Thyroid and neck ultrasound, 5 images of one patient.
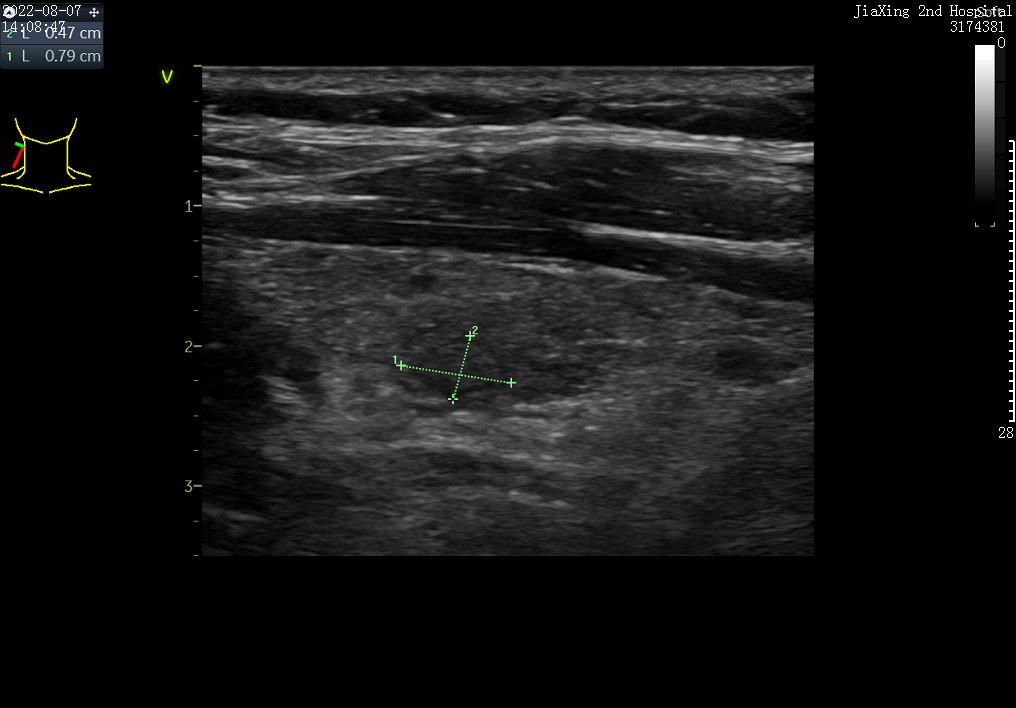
Image 1: Grey-scale, with calipers.
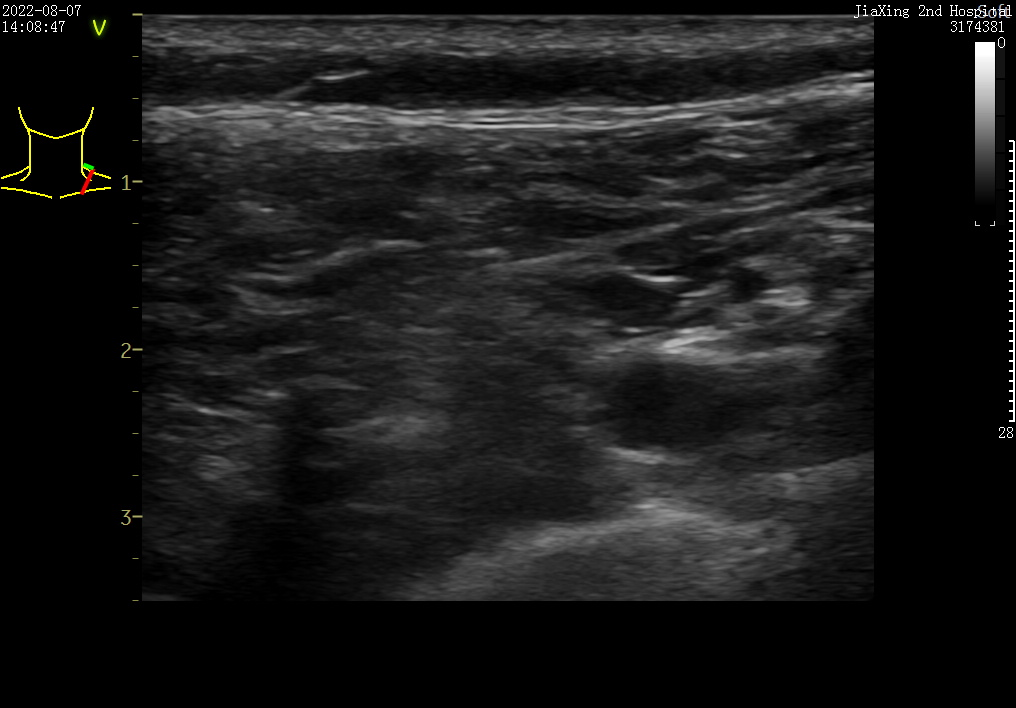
Image 2: Grey-scale.
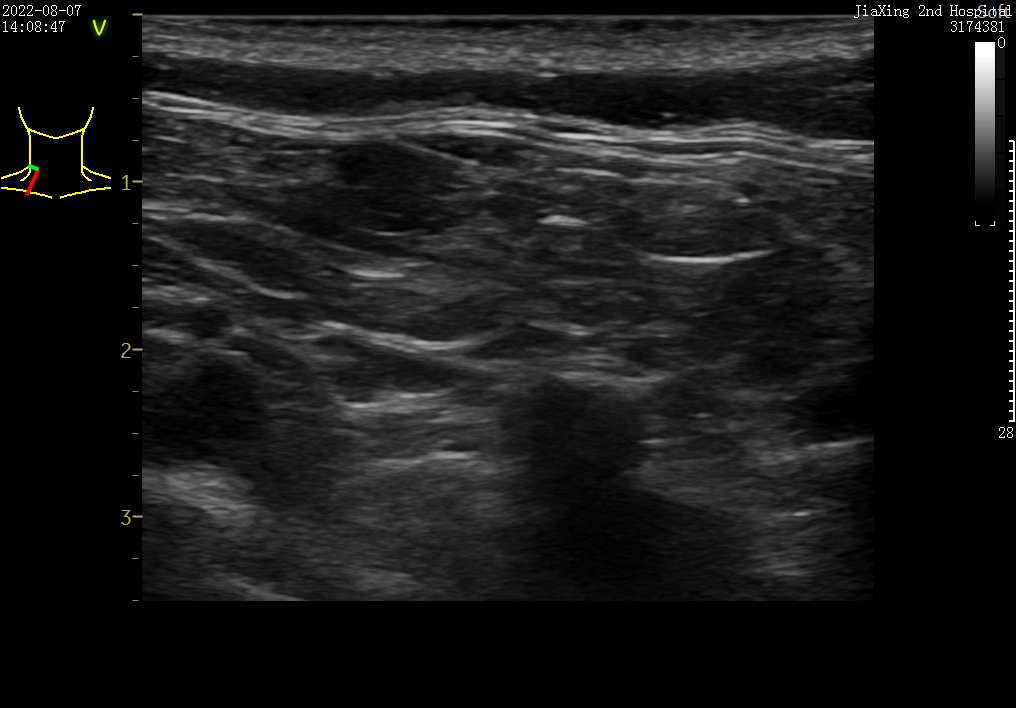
Image 3: Grey-scale.
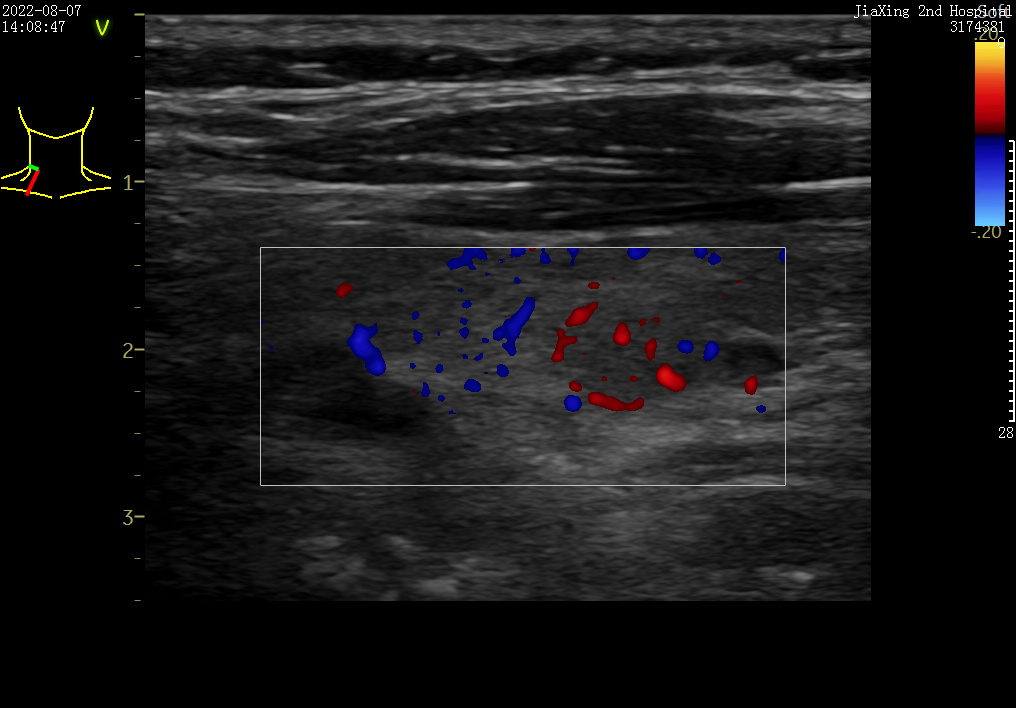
Image 4: Colour Doppler.
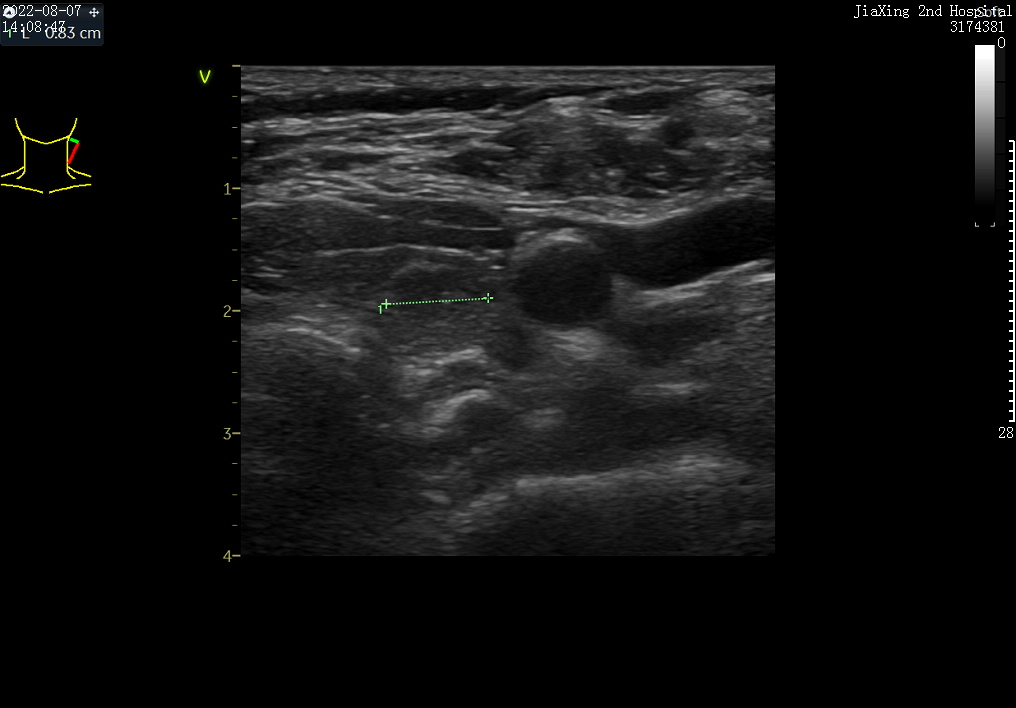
Image 5: Grey-scale, with calipers.
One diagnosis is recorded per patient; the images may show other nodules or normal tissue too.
Histology (surgical specimen): malignant.